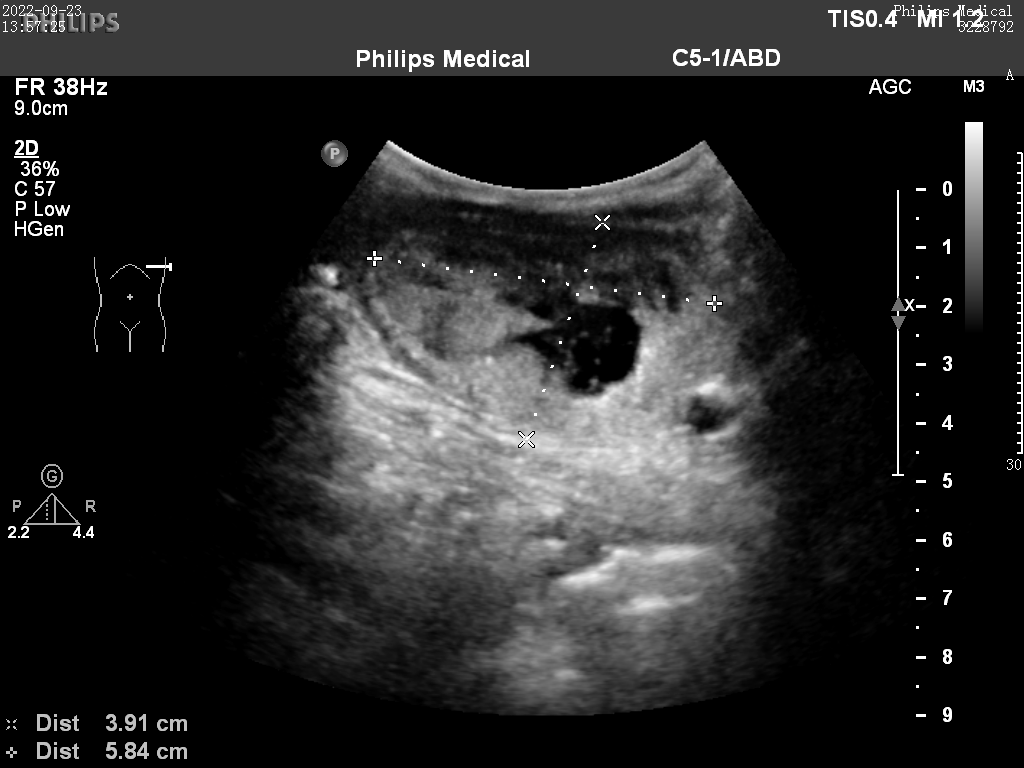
Thyroid and neck sonography.
Image 1: B-mode, calipers placed.
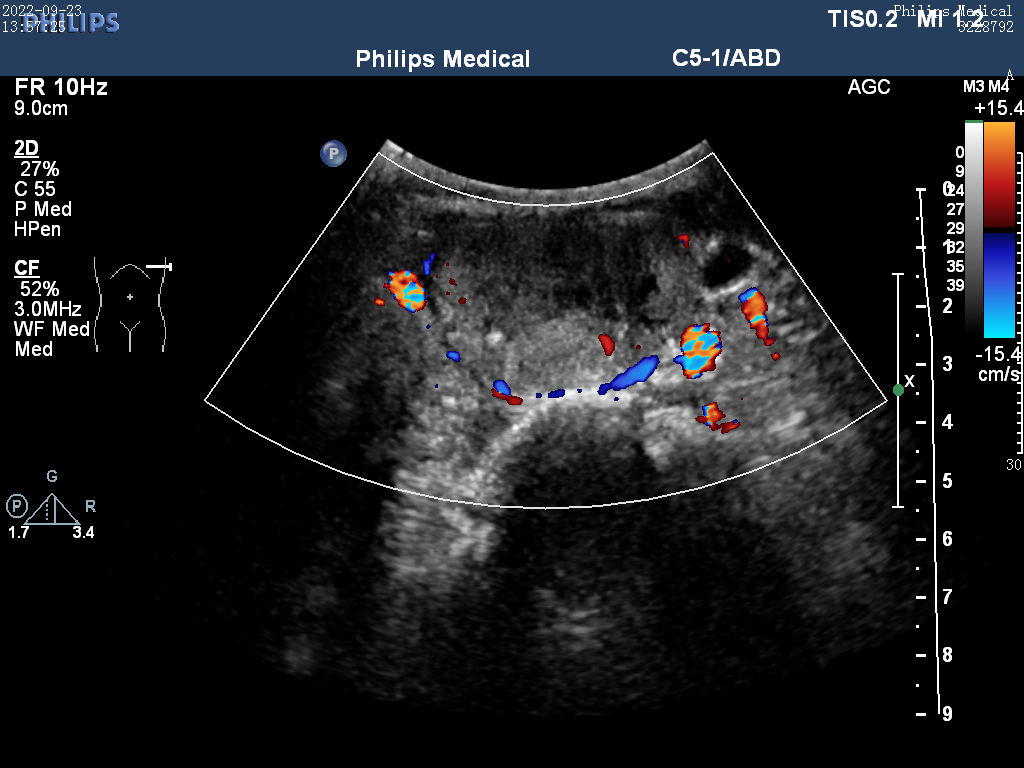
Image 2: Colour flow Doppler.
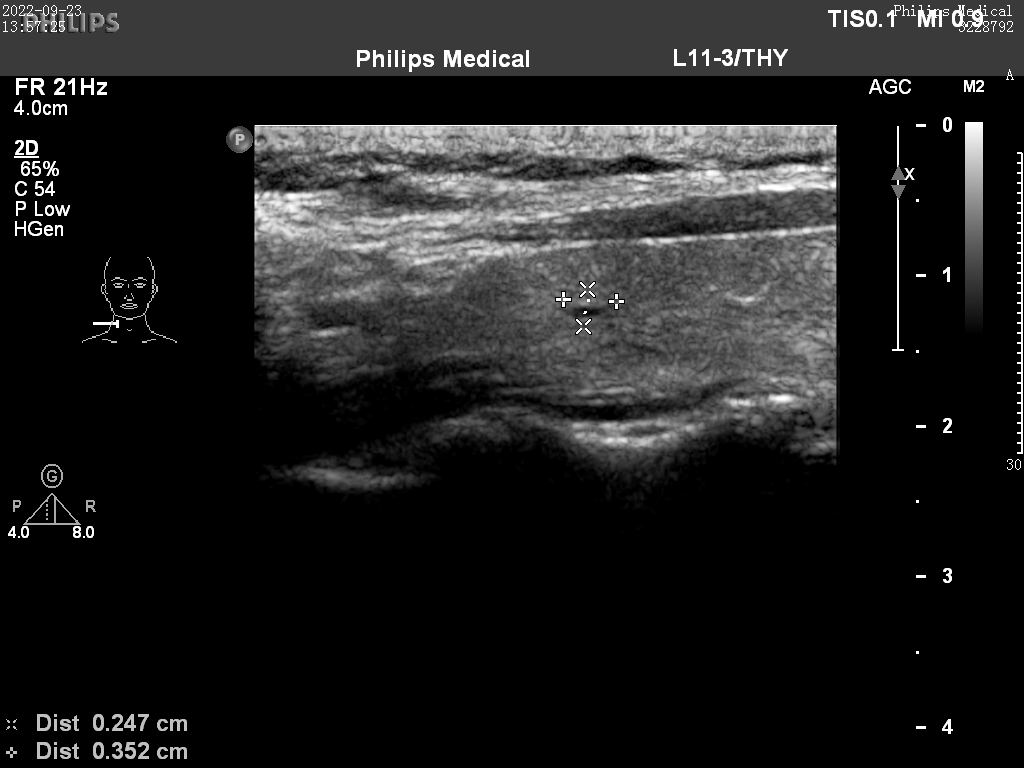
Image 3: B-mode, calipers placed.
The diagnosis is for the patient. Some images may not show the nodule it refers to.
Postoperative pathology: benign.